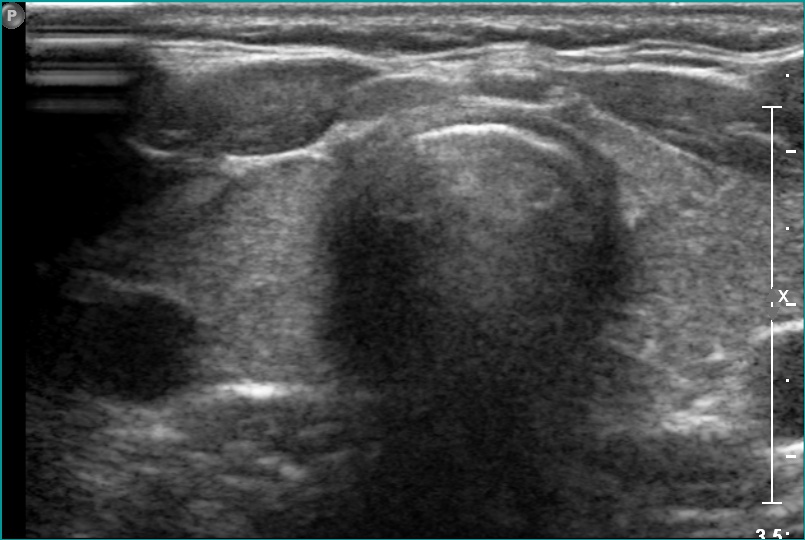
Thyroid ultrasound examination, with neck views.
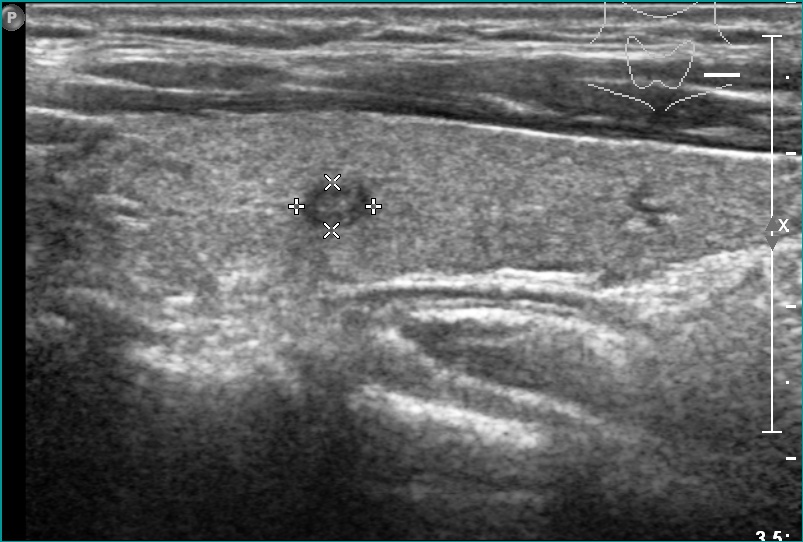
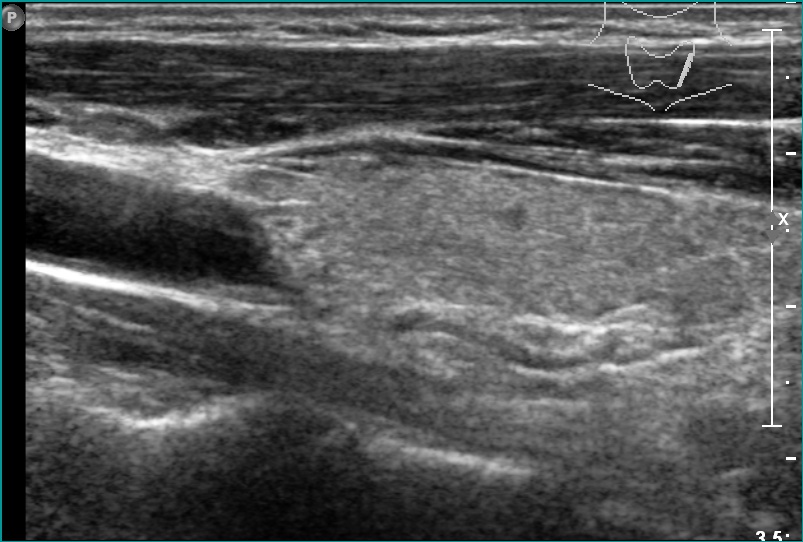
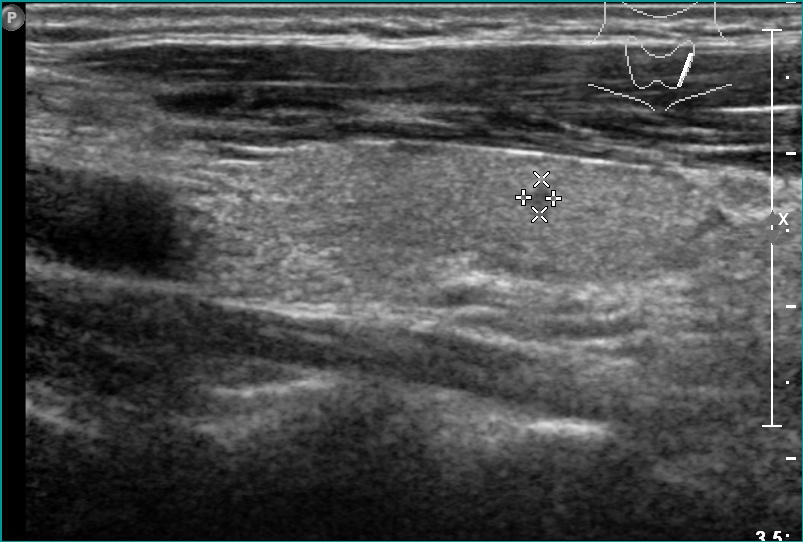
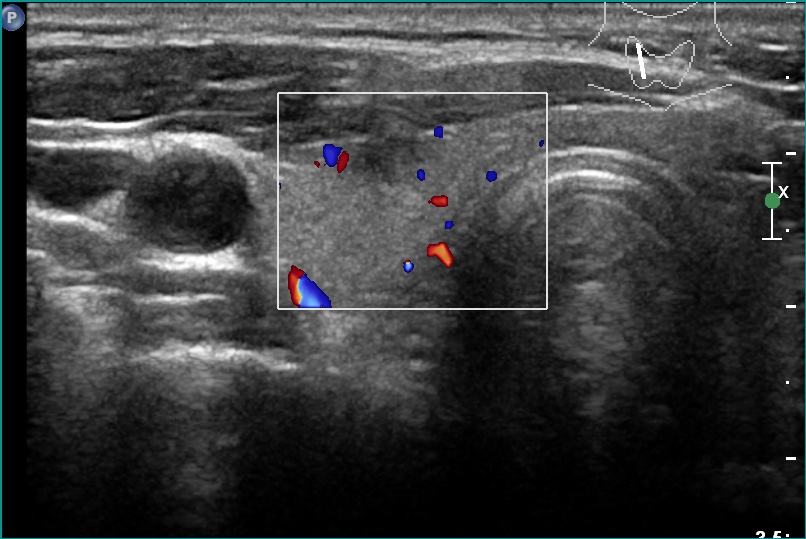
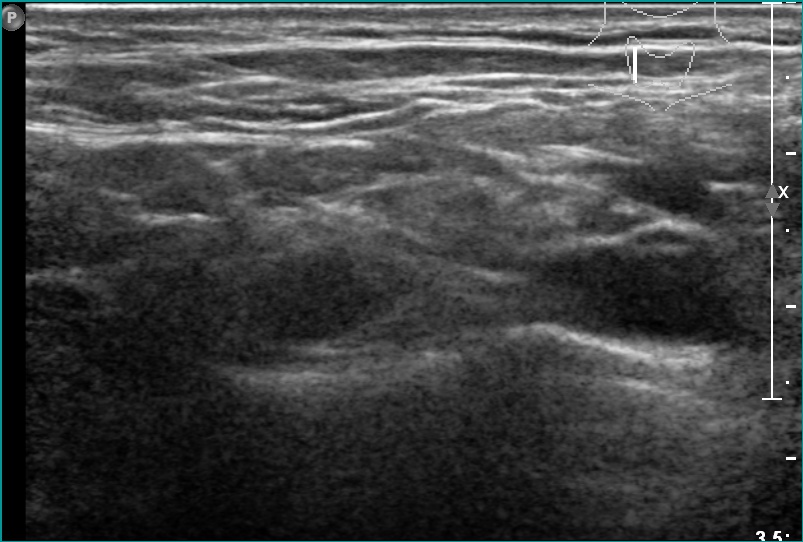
B-mode: images 1, 2, 3, 4 and 6. Colour flow Doppler: image 5. Transverse: image 1. Longitudinal: images 3 and 4. Calipers are placed on images 2 and 4.
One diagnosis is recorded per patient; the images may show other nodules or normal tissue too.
Final histological diagnosis after thyroidectomy: malignant.